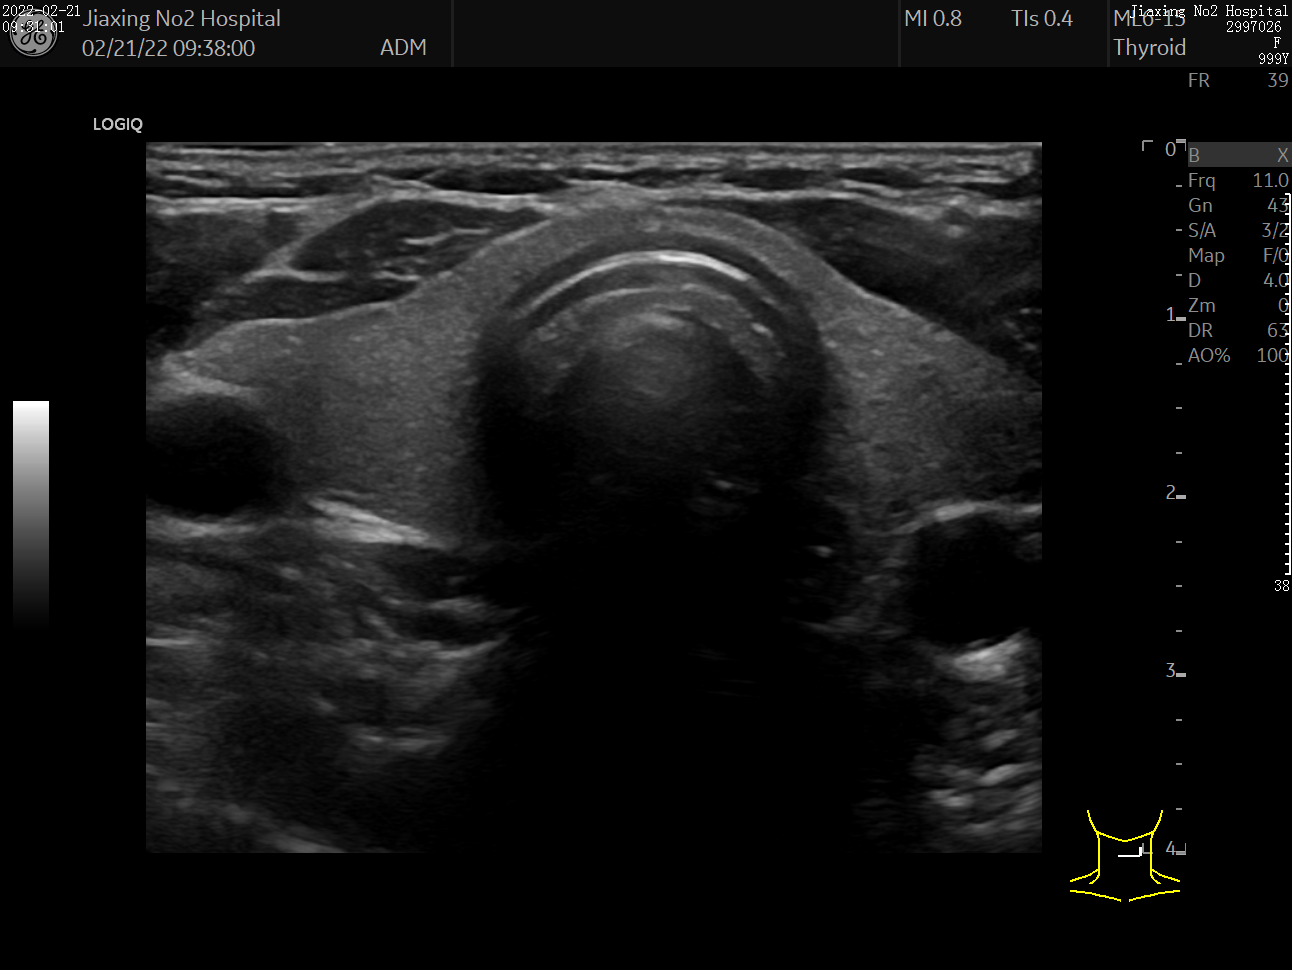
Thyroid sonography.
Image 1: B-mode, transverse.
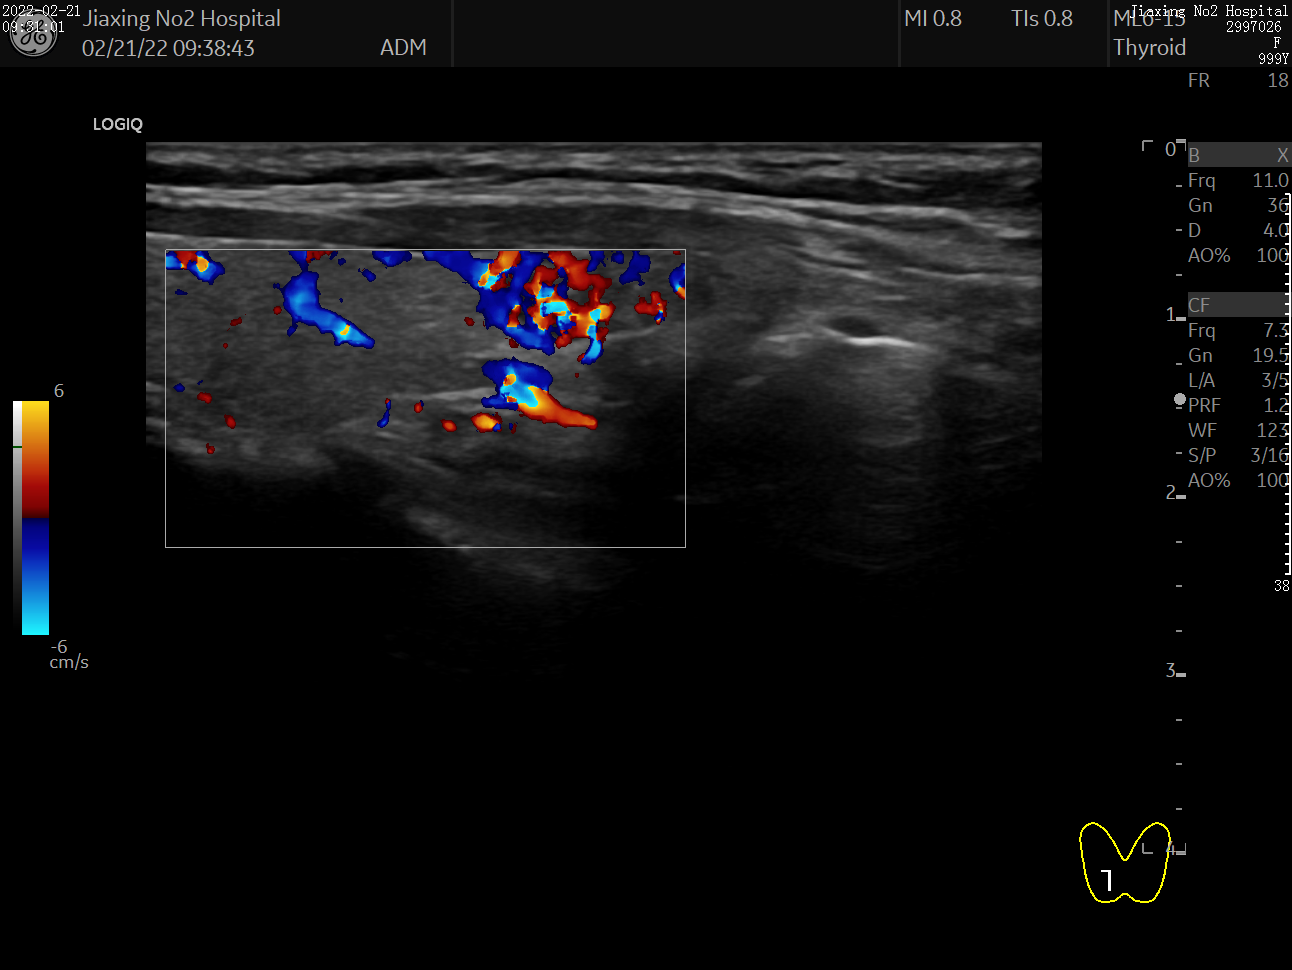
Image 2: Colour flow Doppler.
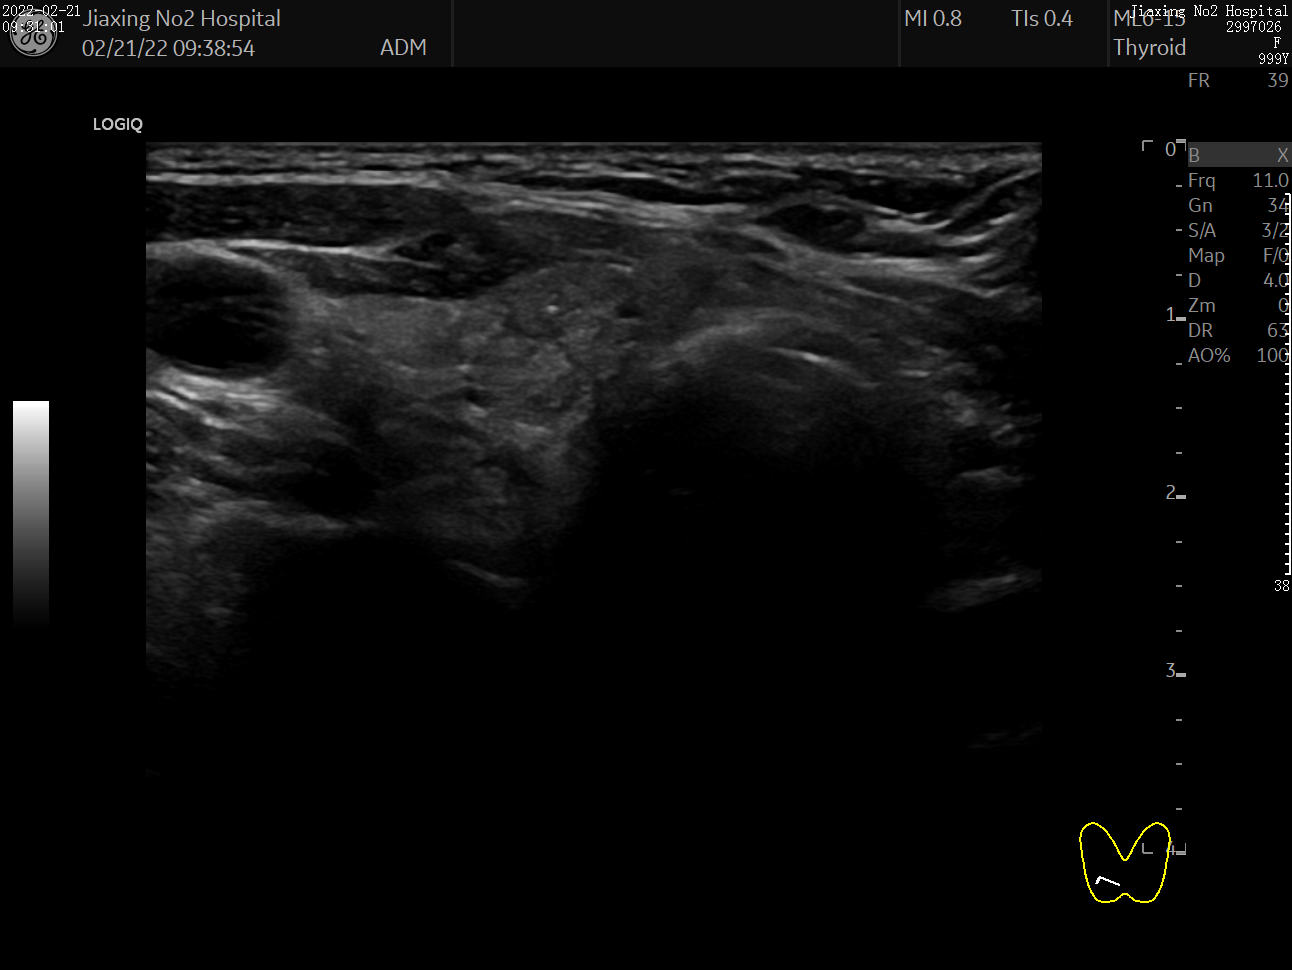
Image 3: B-mode, transverse.
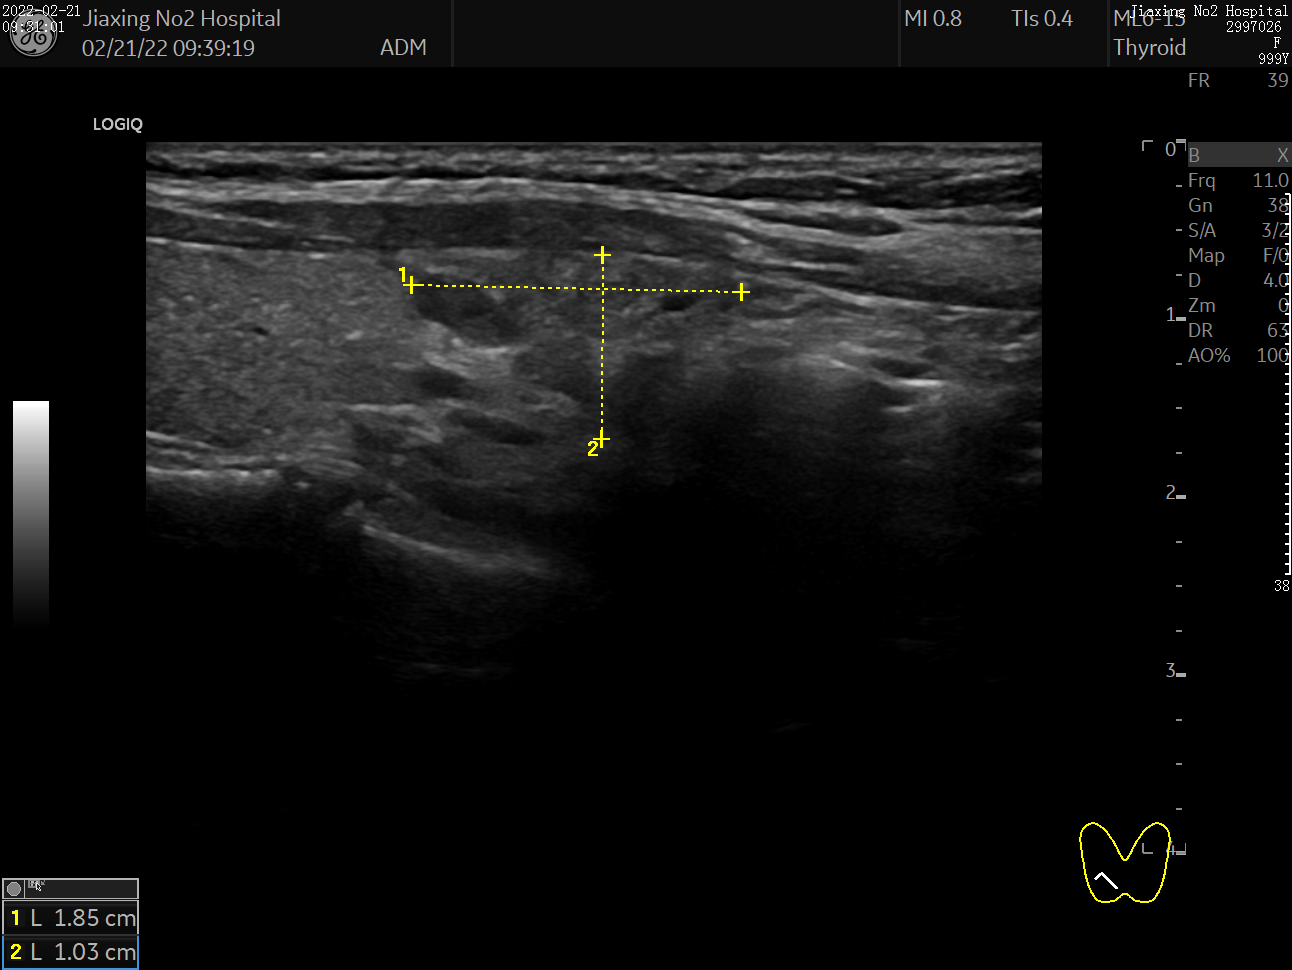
Image 4: B-mode, calipers placed.
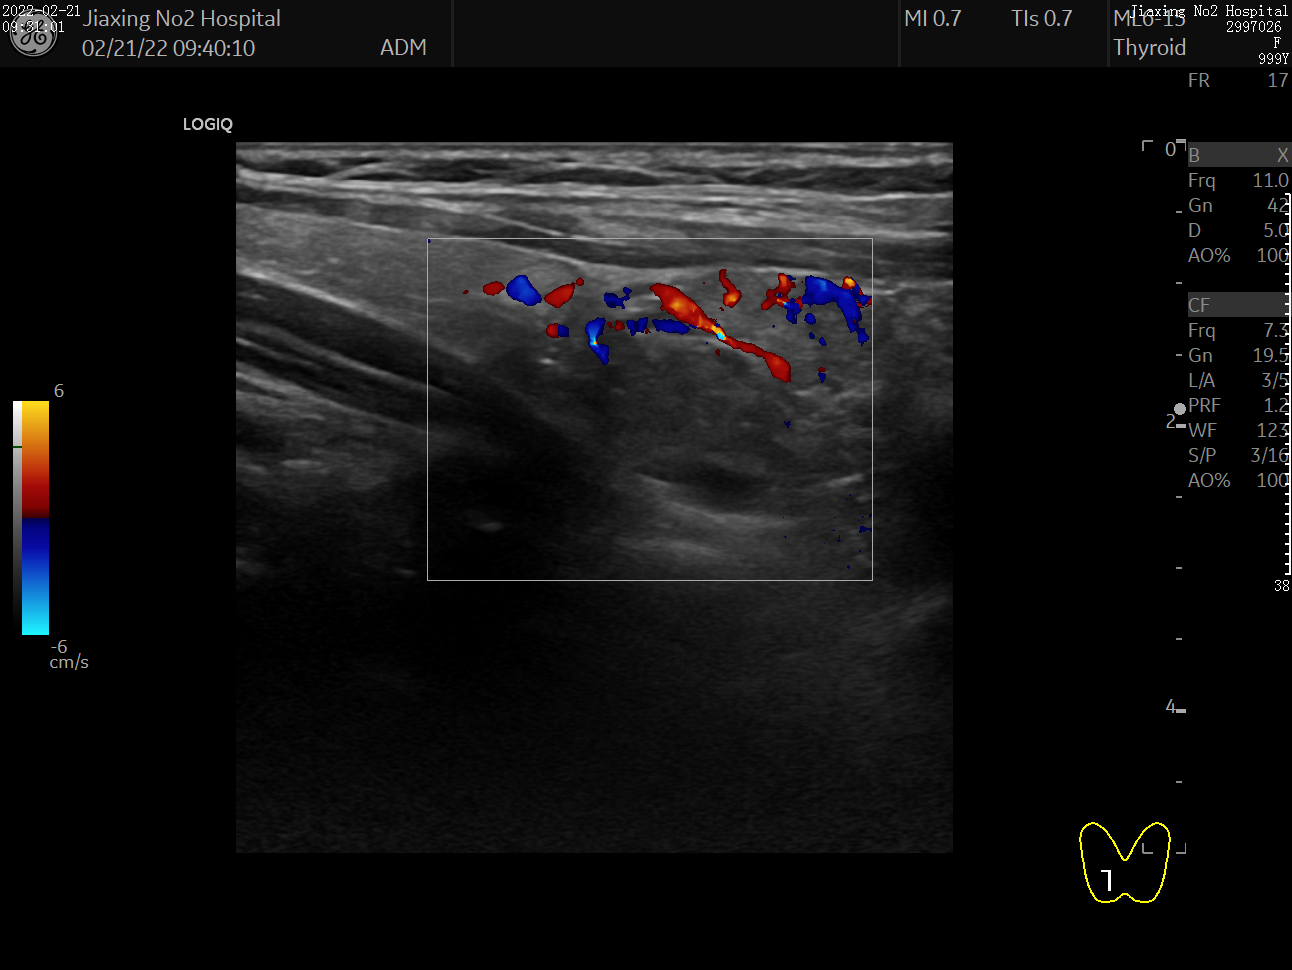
Image 5: Colour flow Doppler, longitudinal.
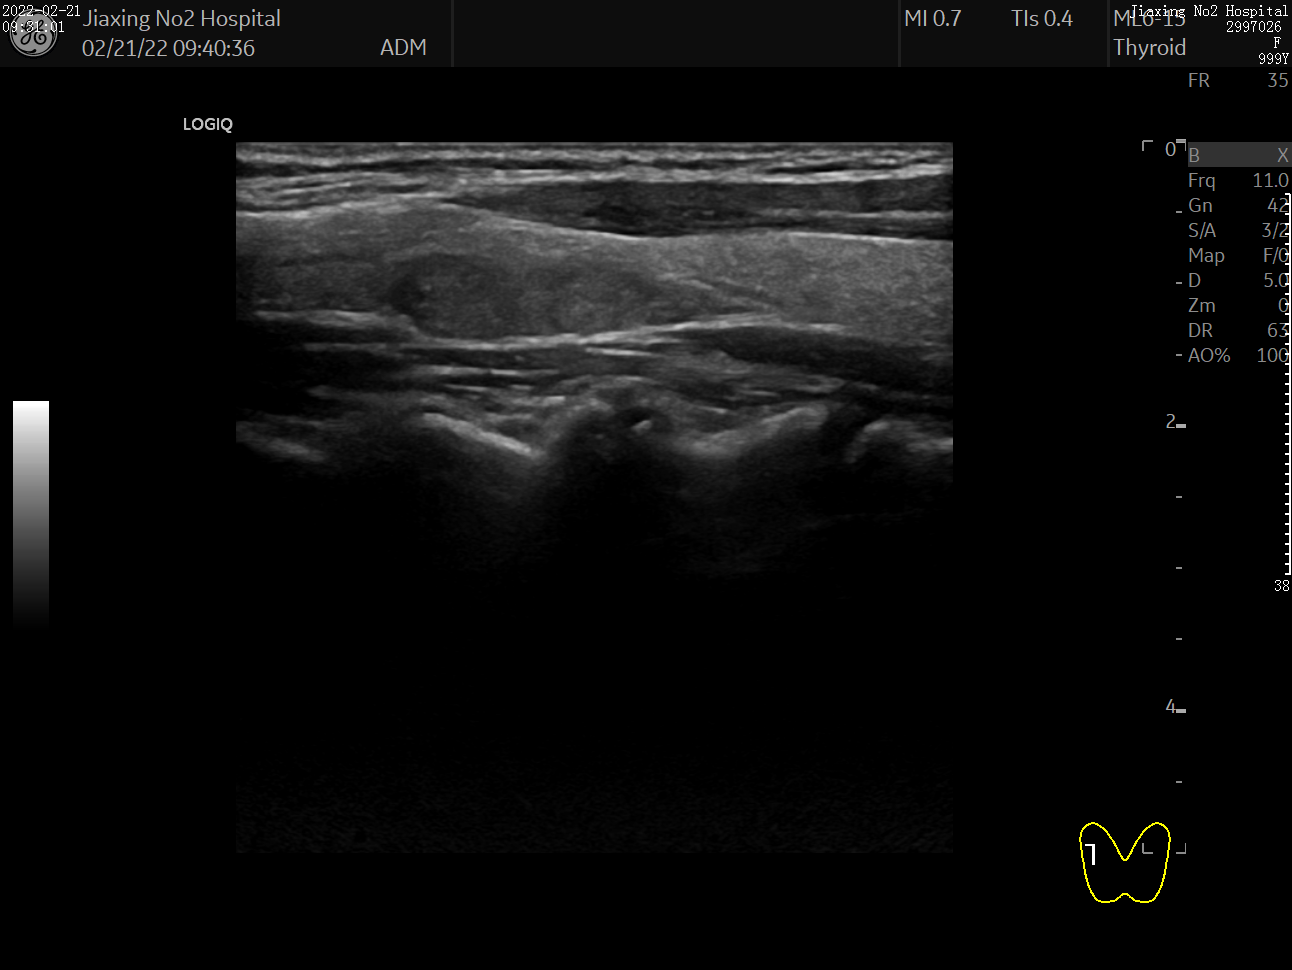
Image 6: B-mode, longitudinal.
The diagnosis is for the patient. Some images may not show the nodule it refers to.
Histology (surgical specimen): benign.